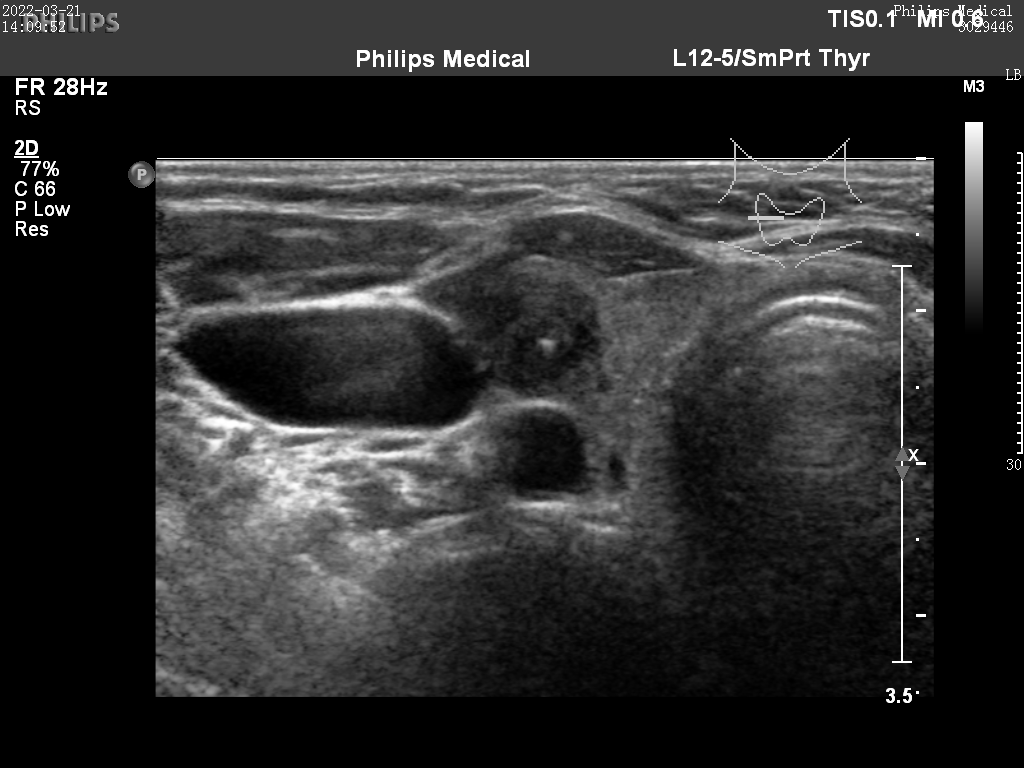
Thyroid sonography.
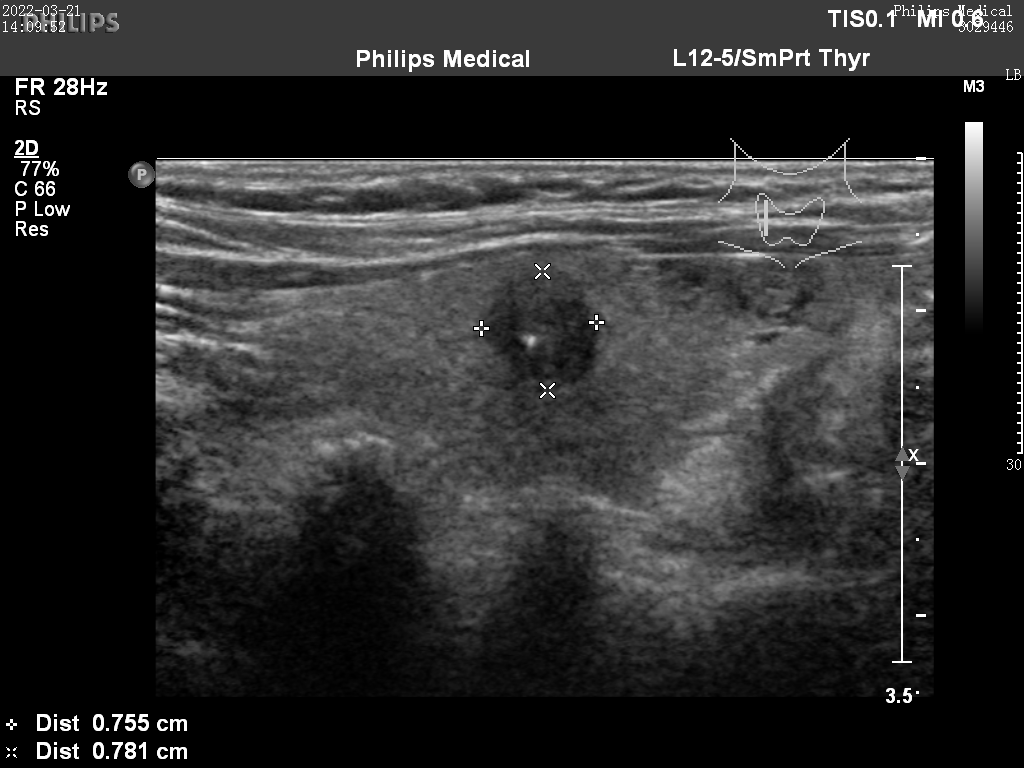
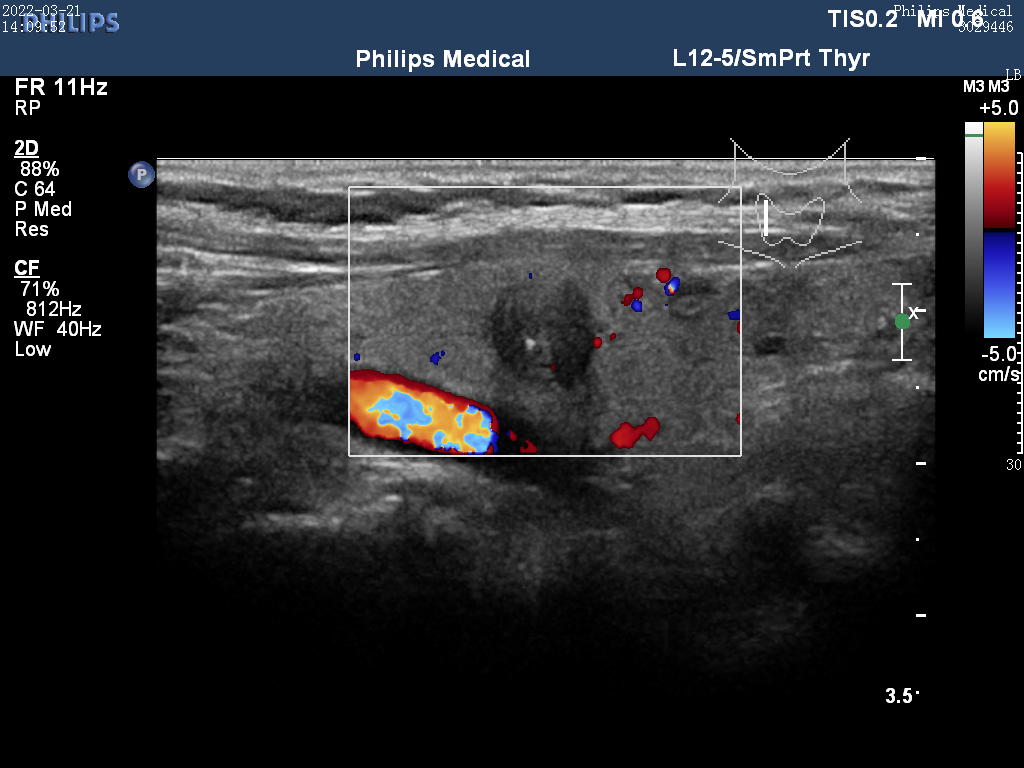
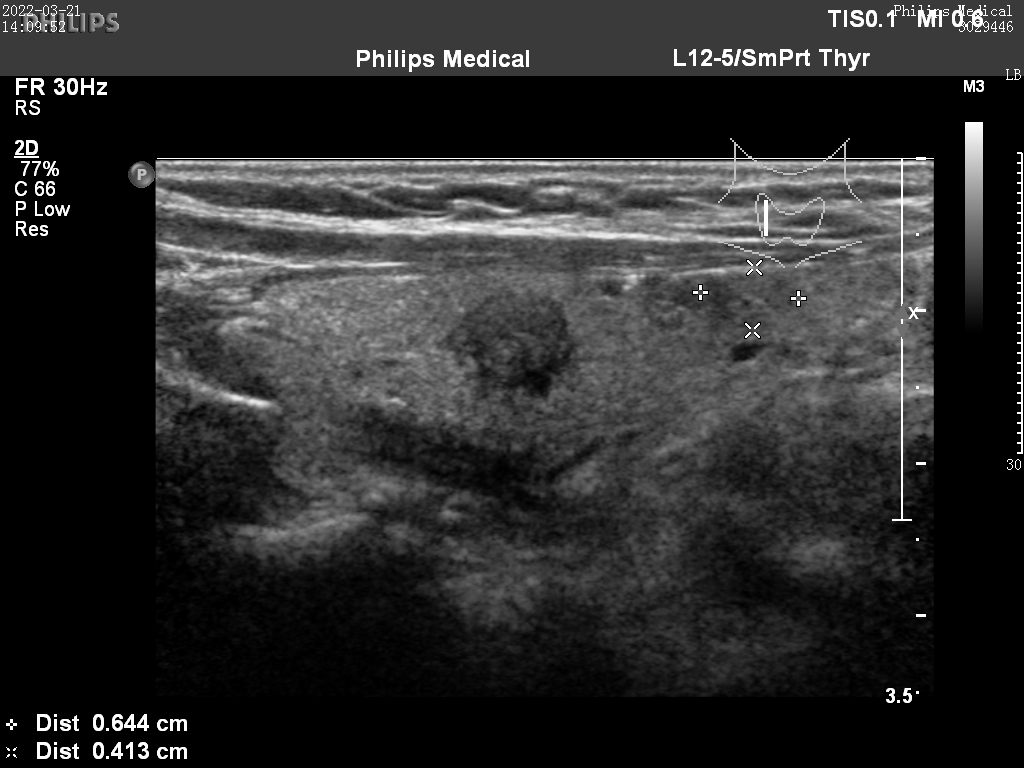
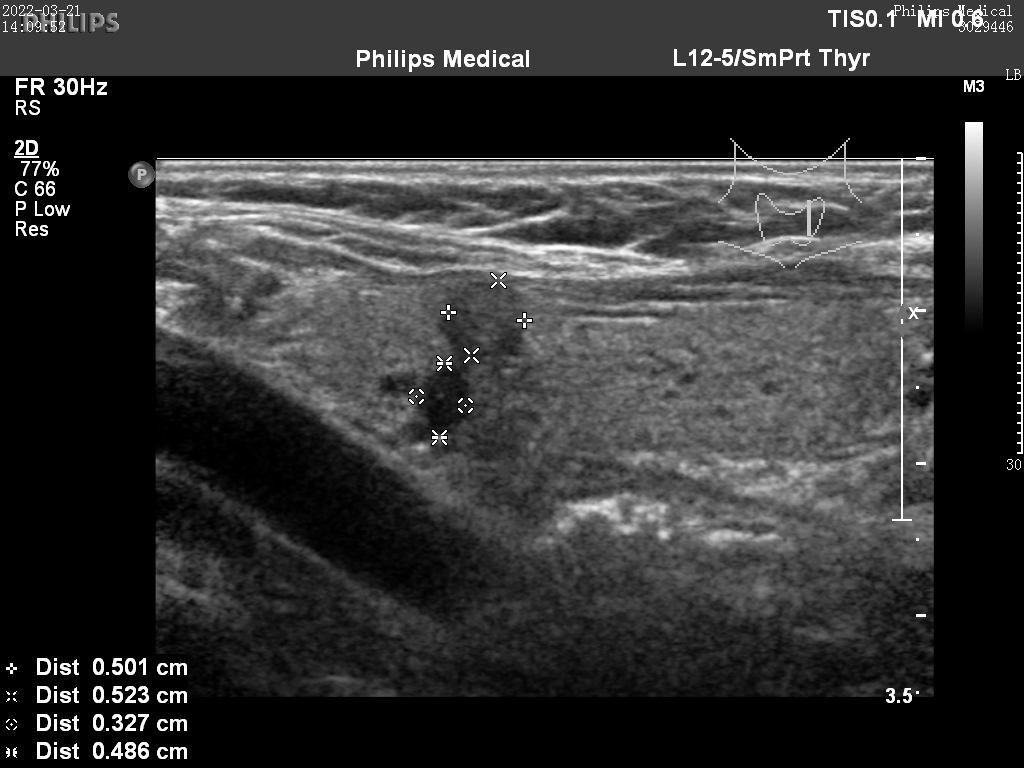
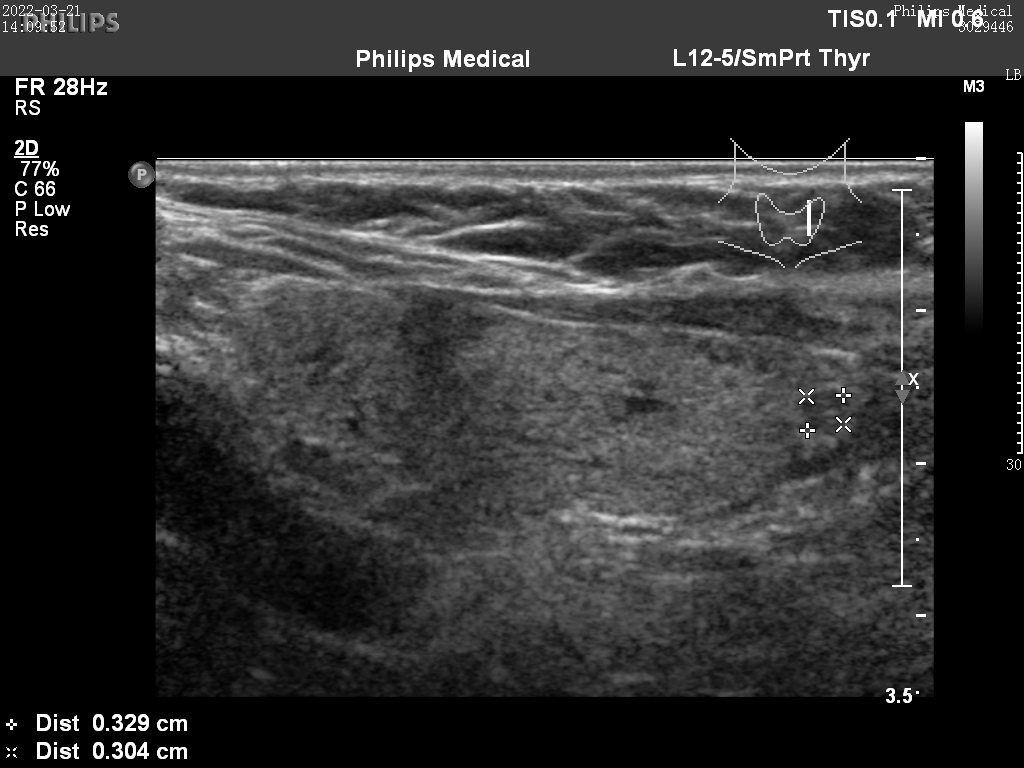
B-mode: images 1, 2, 4, 5 and 6. Colour flow Doppler: image 3. Transverse: image 1. Longitudinal: images 3, 4, 5 and 6. Calipers on images 2, 4, 5 and 6.
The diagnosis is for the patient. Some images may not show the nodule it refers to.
The patient had thyroid surgery, and histology showed a malignant tumour.